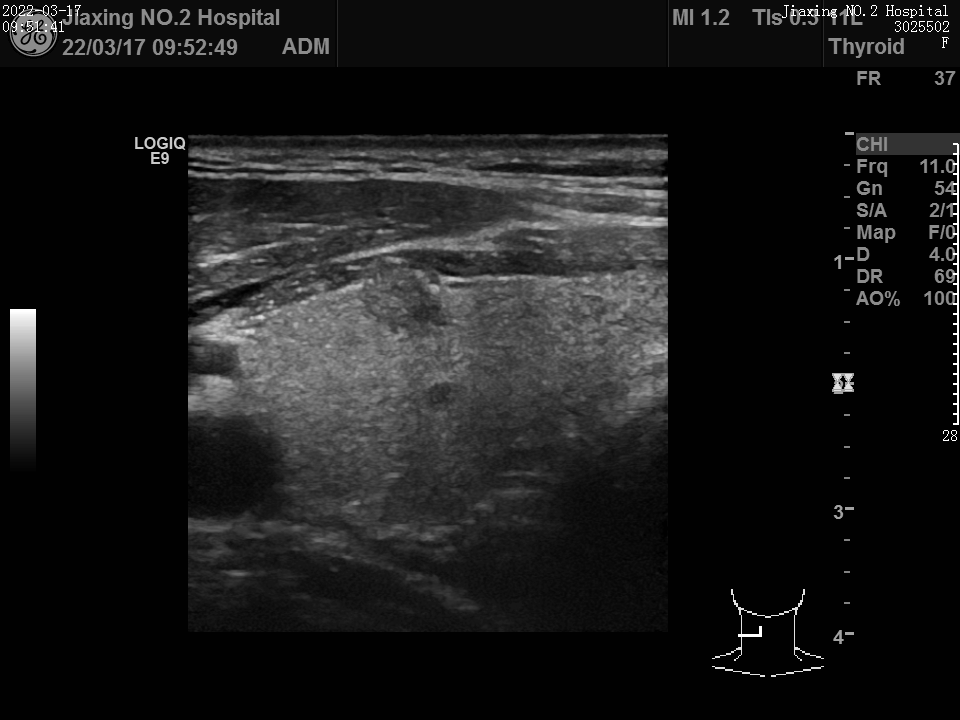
Thyroid sonography.
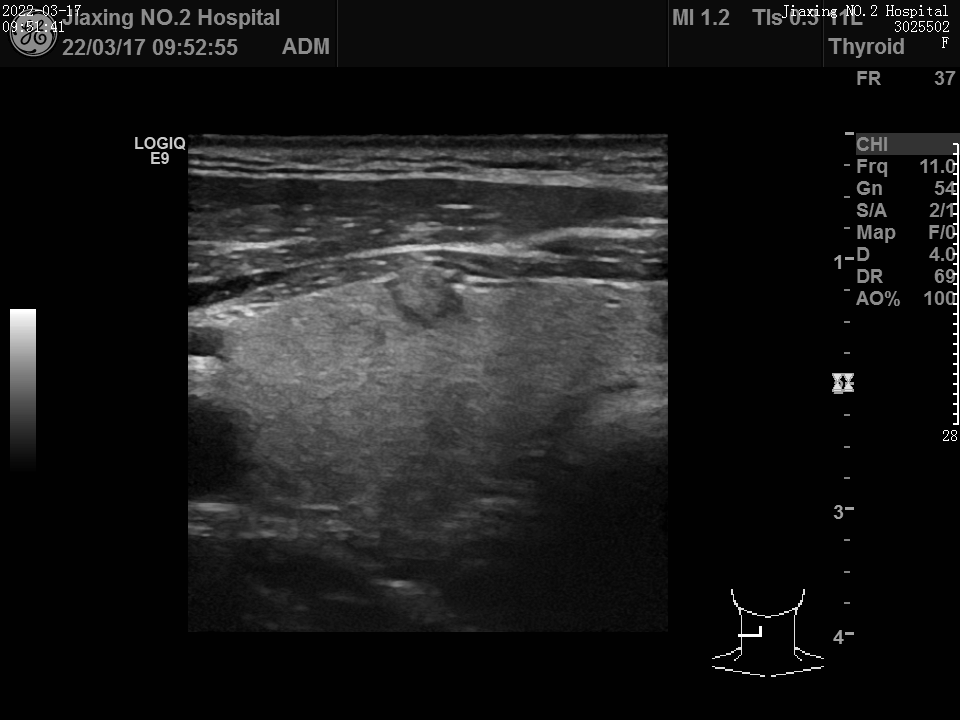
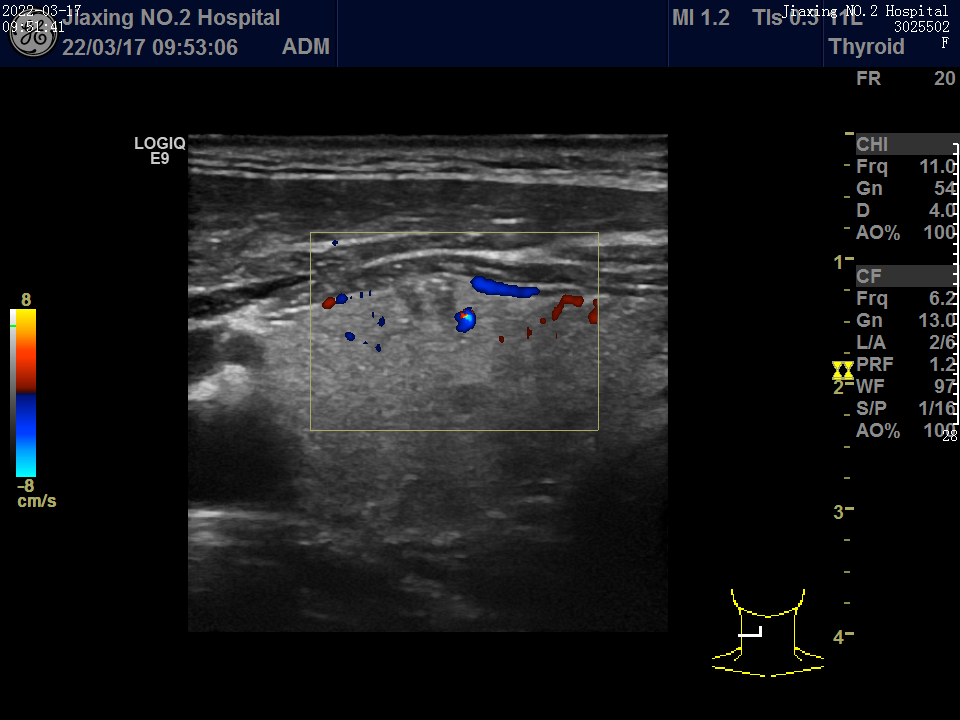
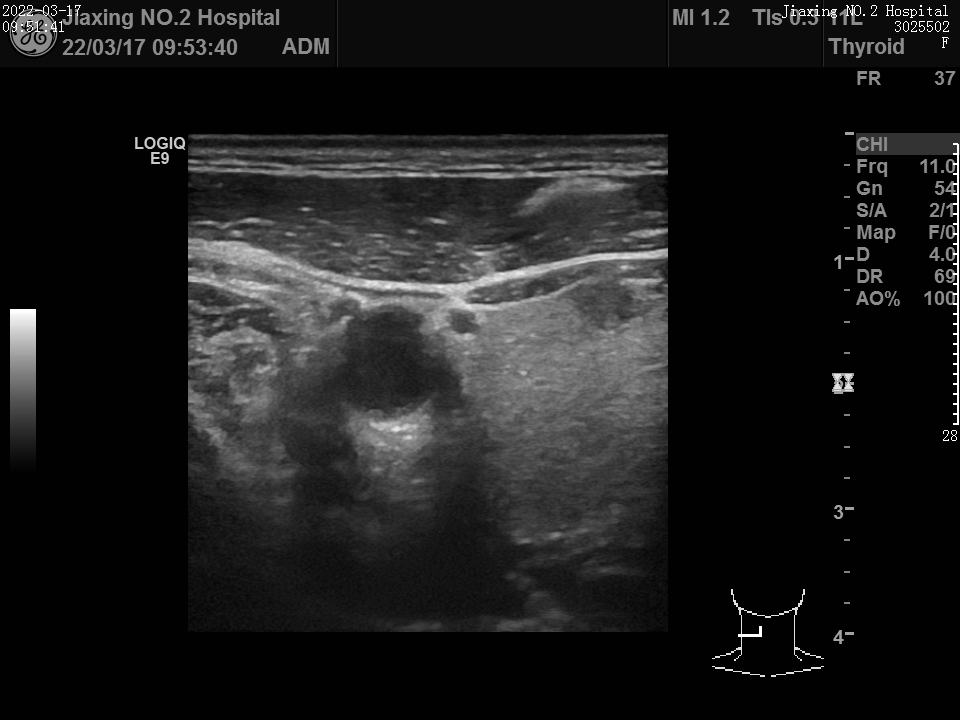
Grey-scale: images 1, 2 and 4. Colour flow Doppler: image 3. Transverse: image 4. No calipers are shown.
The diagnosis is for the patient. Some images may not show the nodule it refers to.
Postoperative pathology: malignant.